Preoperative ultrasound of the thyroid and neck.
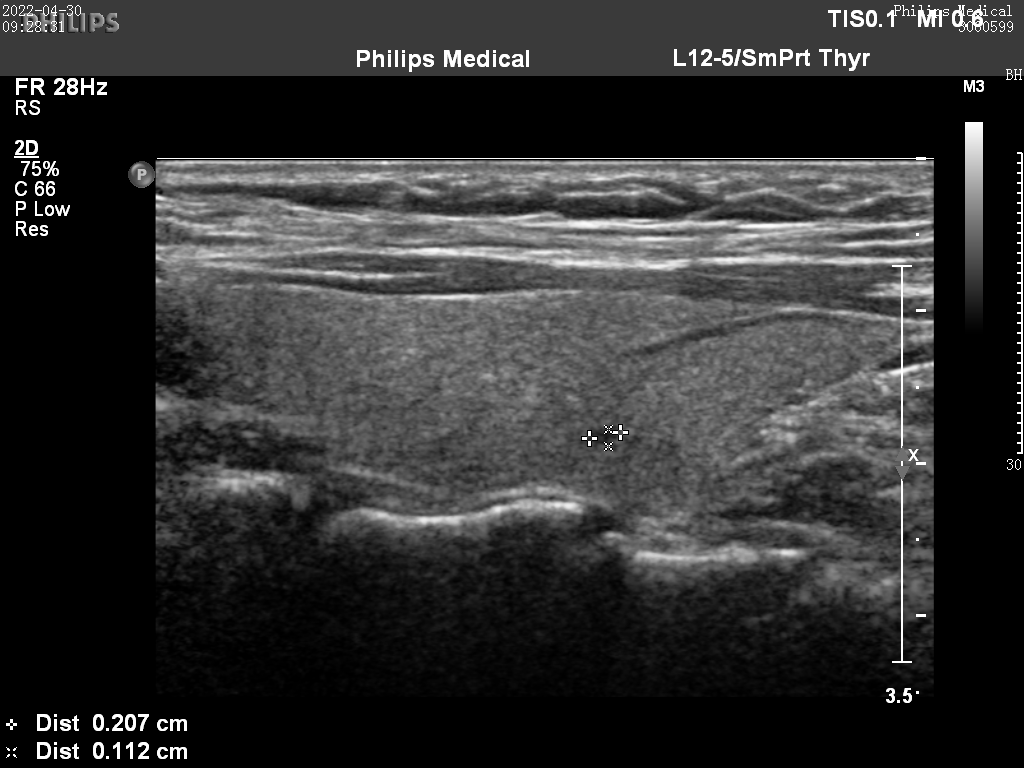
Image 1: B-mode, longitudinal, with calipers.
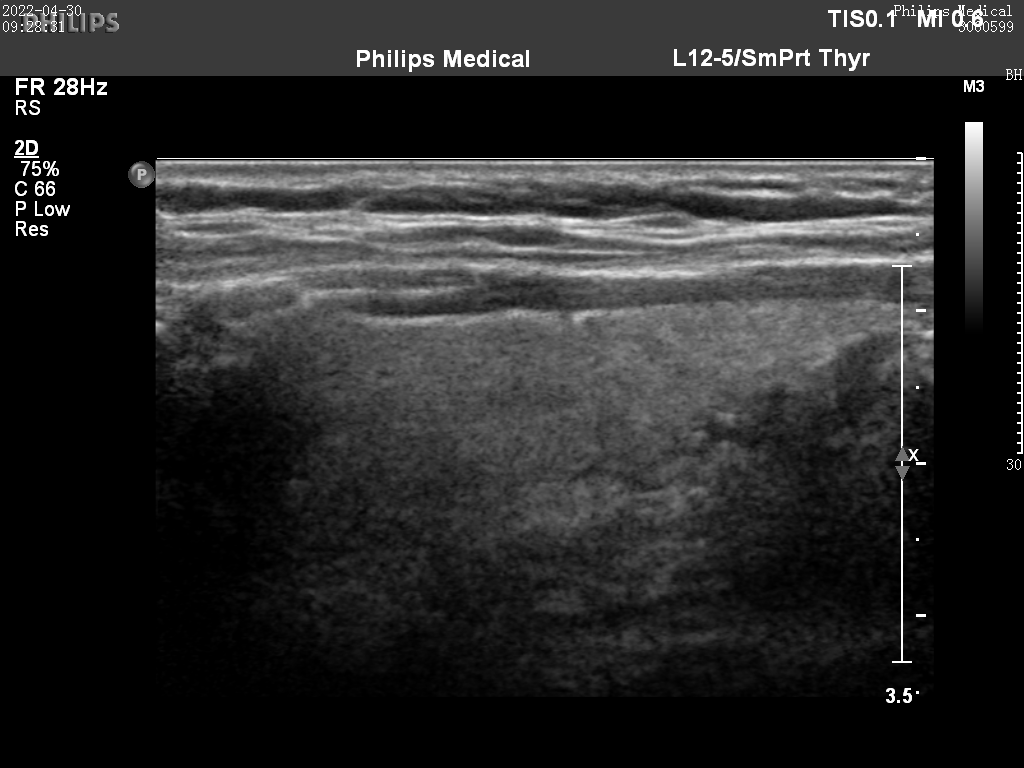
Image 2: B-mode.
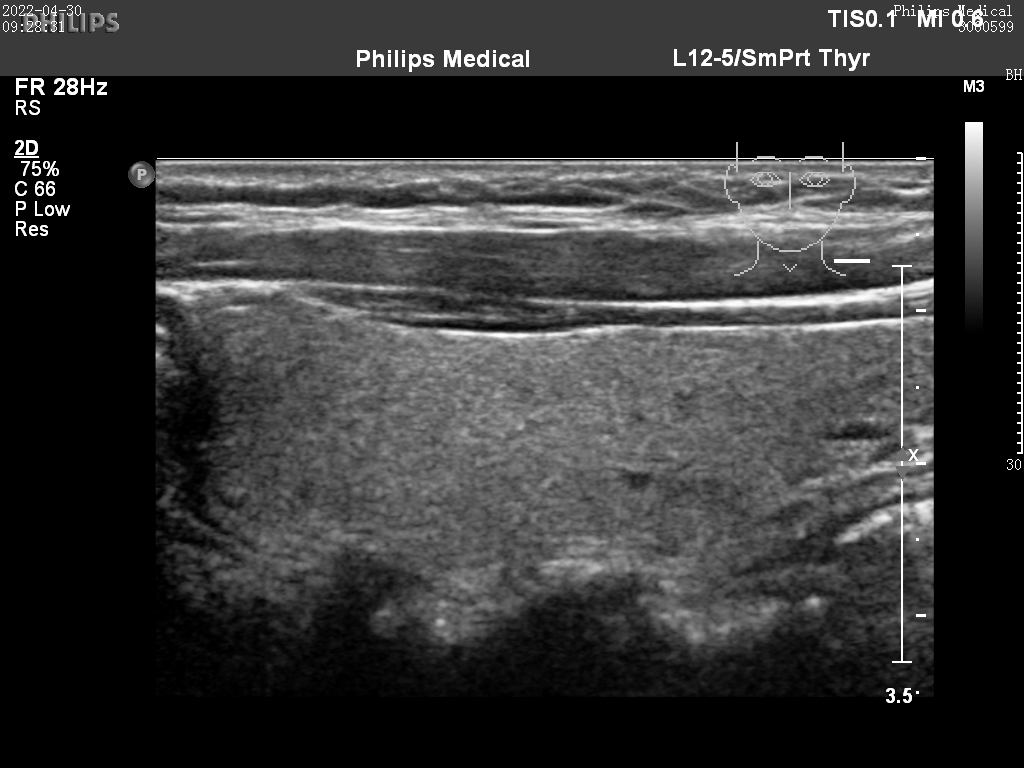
Image 3: B-mode.
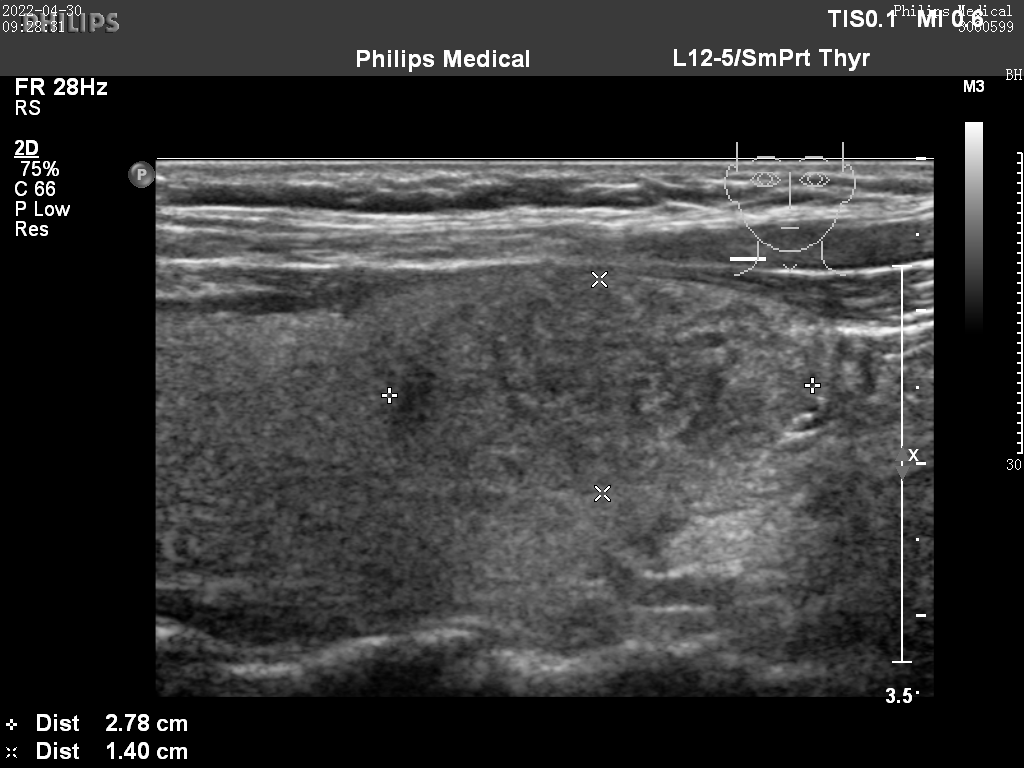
Image 4: B-mode, with calipers.
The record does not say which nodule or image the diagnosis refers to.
Surgical histology: benign.